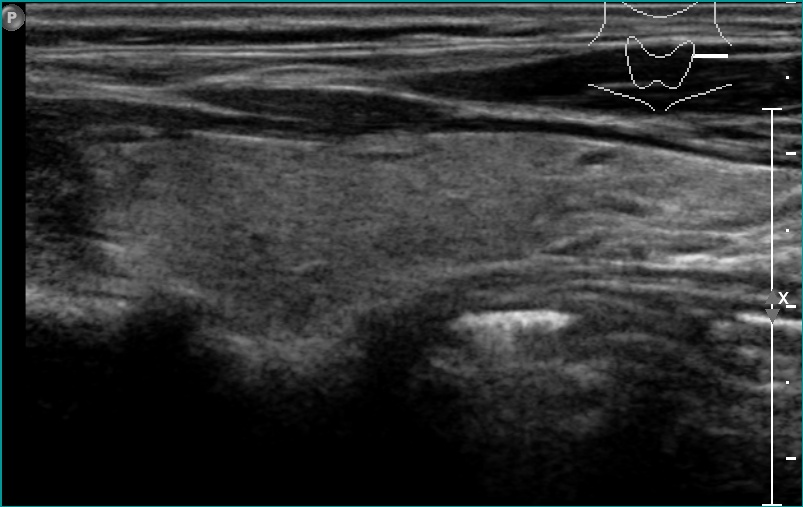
Ultrasound of the thyroid and neck.
Image 1: B-mode.
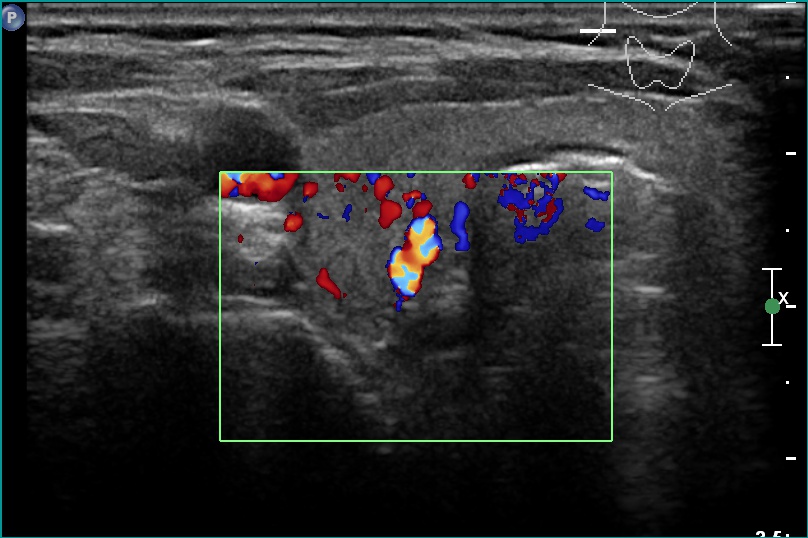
Image 2: Colour Doppler, transverse.
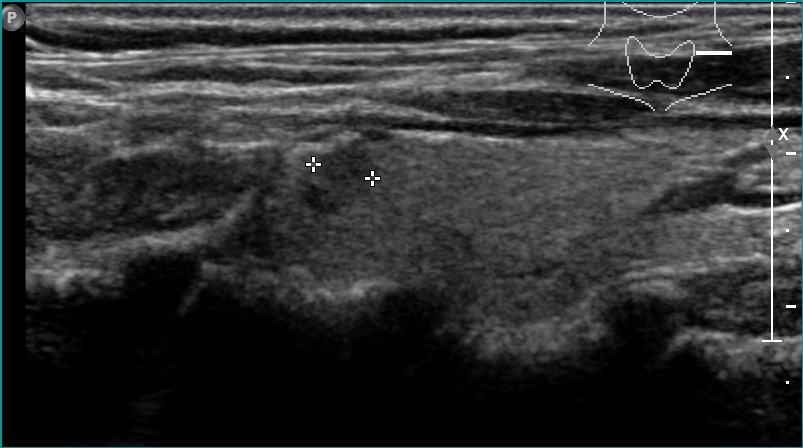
Image 3: B-mode, calipers placed.
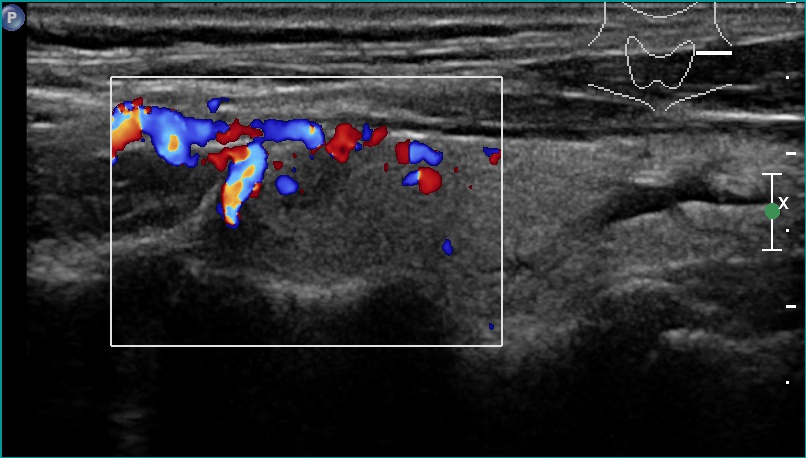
Image 4: Colour Doppler.
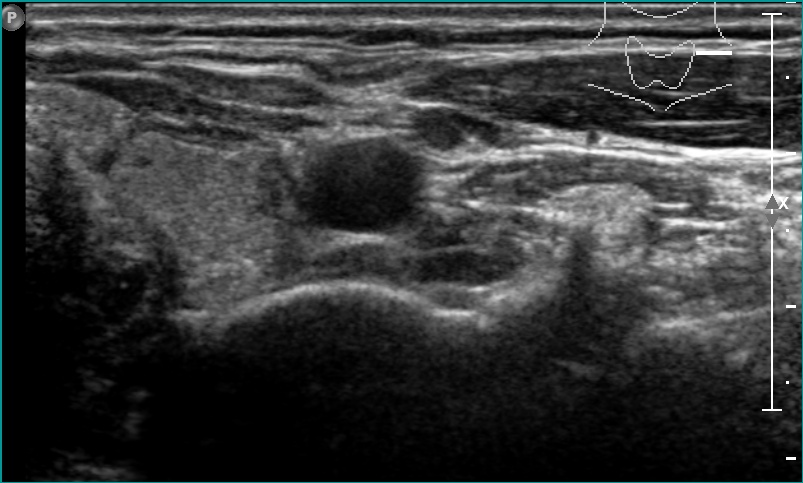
Image 5: B-mode, transverse.
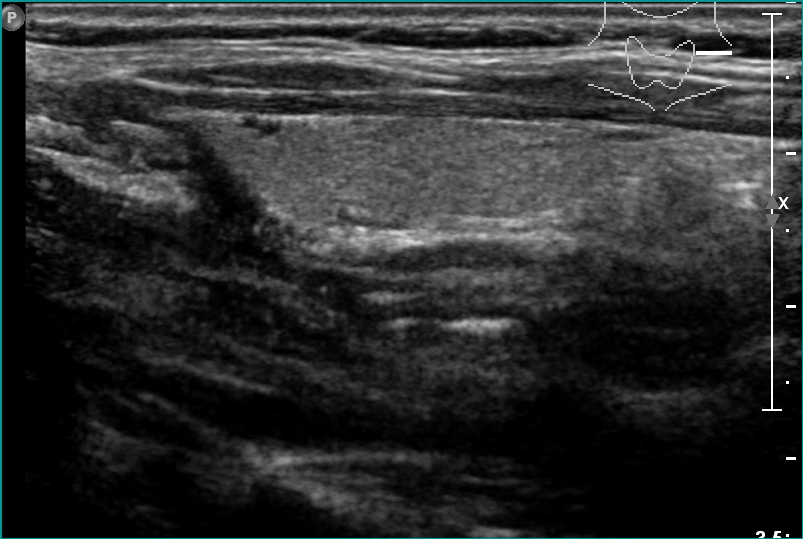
Image 6: B-mode.
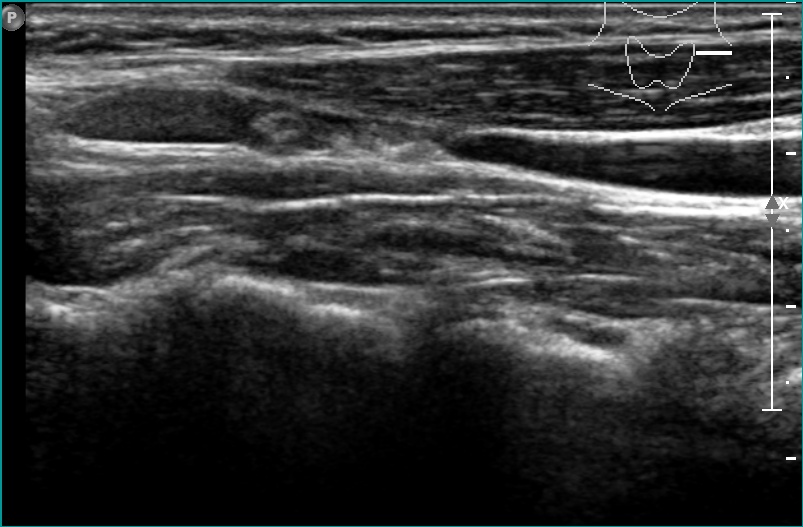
Image 7: B-mode.
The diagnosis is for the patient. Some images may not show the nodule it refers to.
The thyroid tissue removed at surgery was malignant on histology.